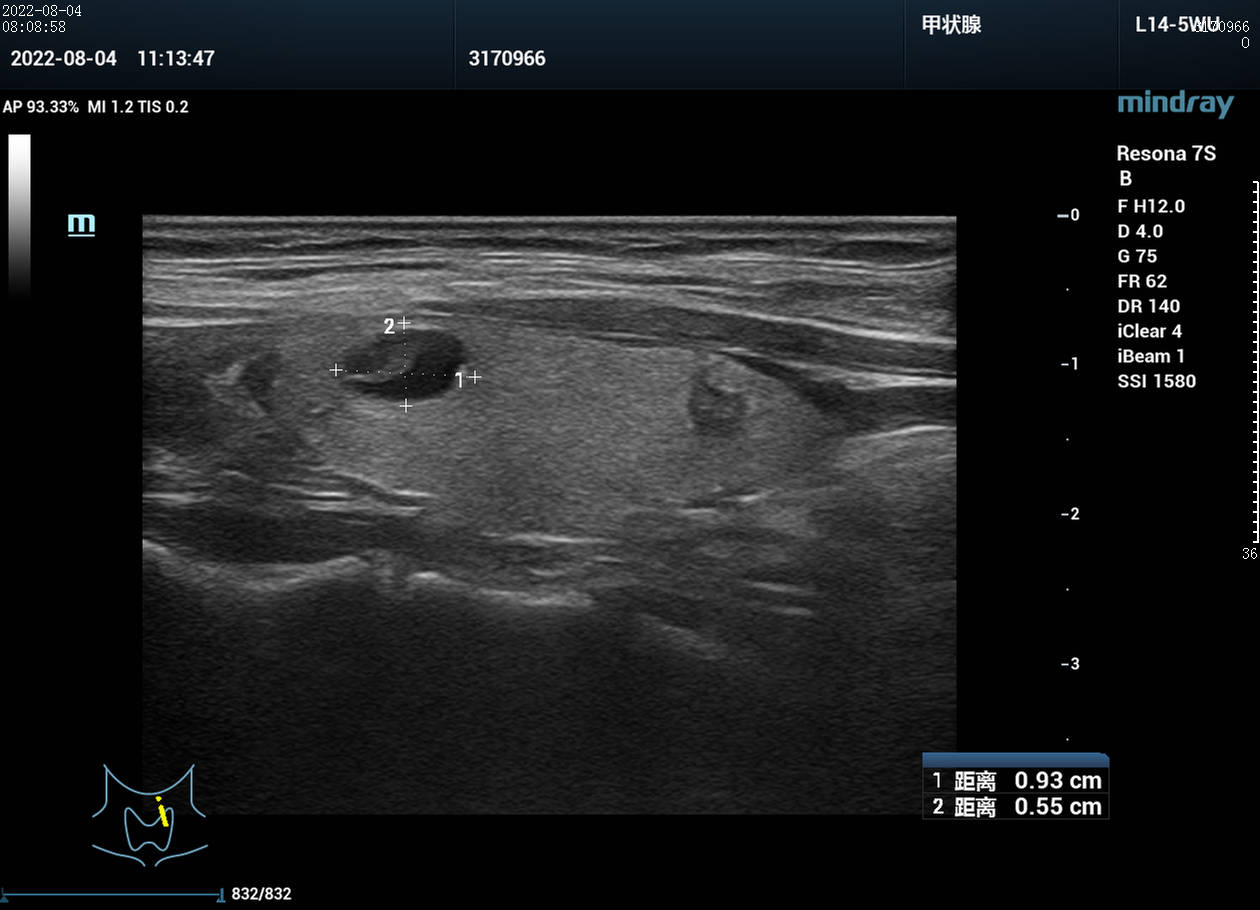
Ultrasound of the thyroid and neck.
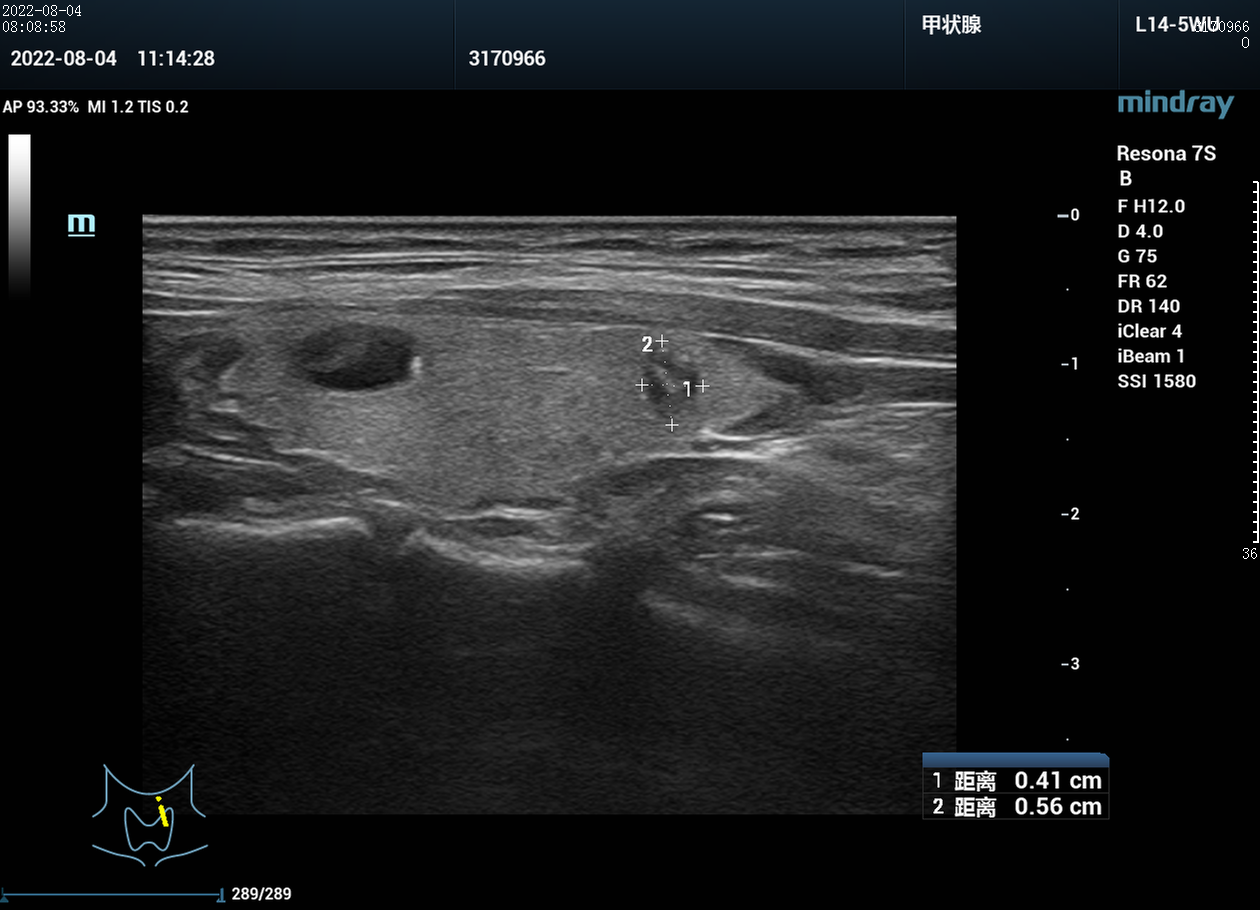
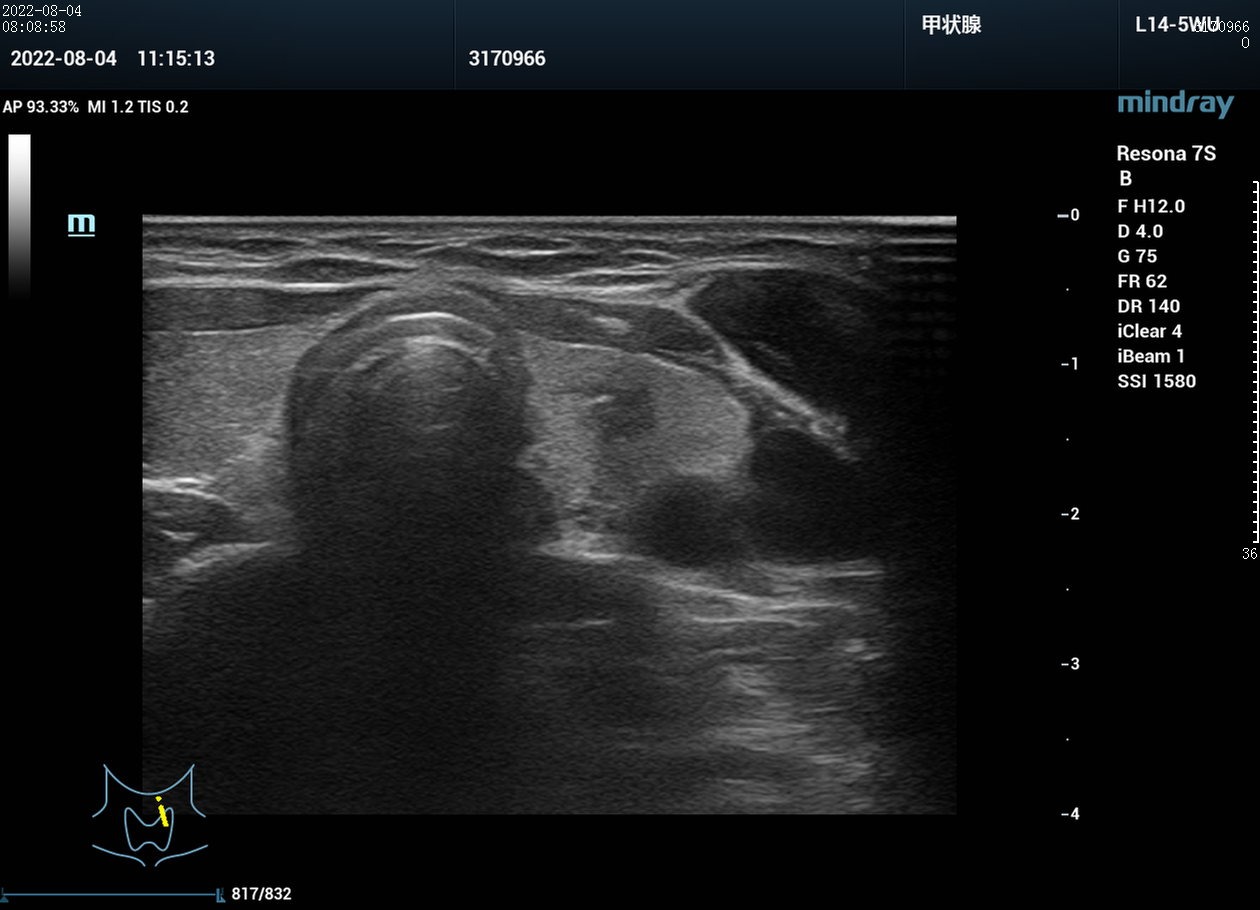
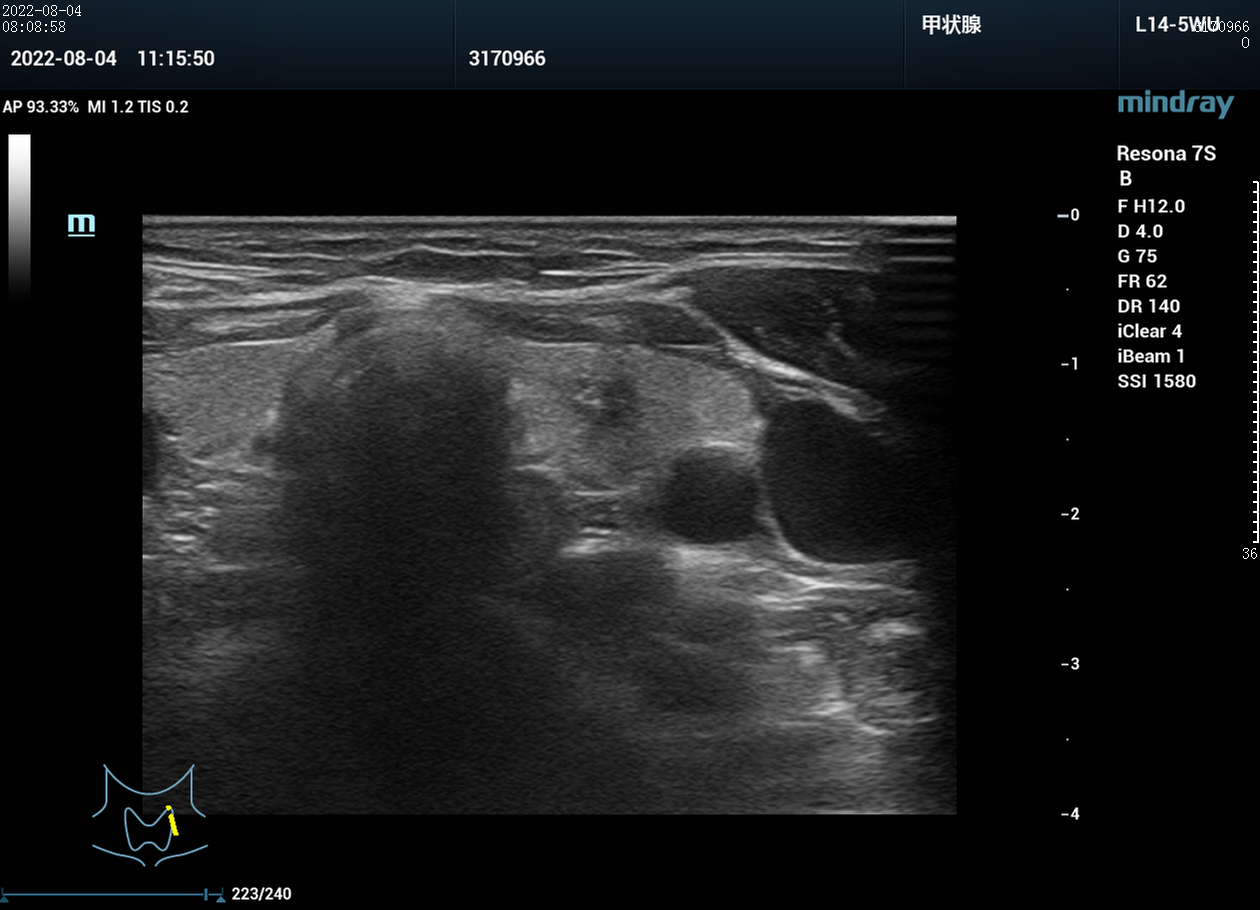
B-mode: all images. Transverse: image 3. Calipers are placed on images 1 and 2.
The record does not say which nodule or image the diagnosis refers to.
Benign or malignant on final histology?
Malignant.